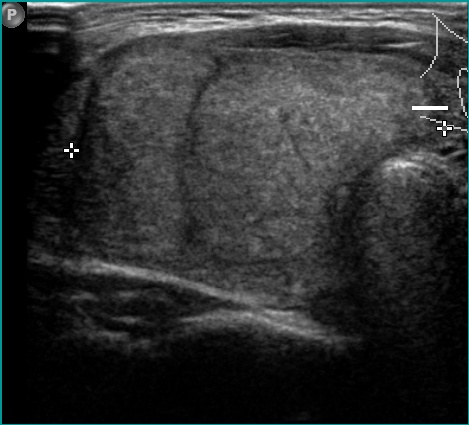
Ultrasound of the thyroid and neck.
Image 1: B-mode, calipers placed.
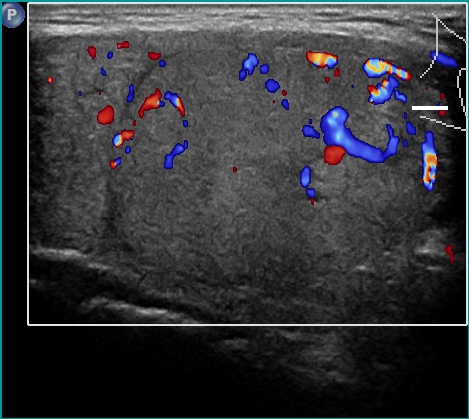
Image 2: Colour flow Doppler.
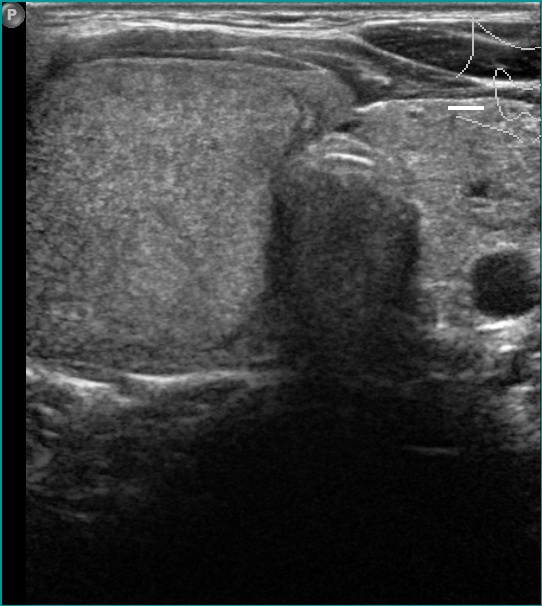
Image 3: B-mode, transverse.
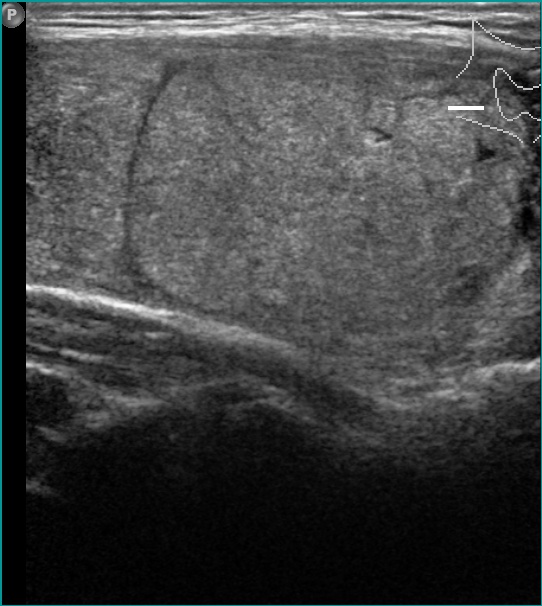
Image 4: B-mode, transverse.
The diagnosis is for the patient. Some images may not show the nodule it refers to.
Pathology after thyroid surgery: benign.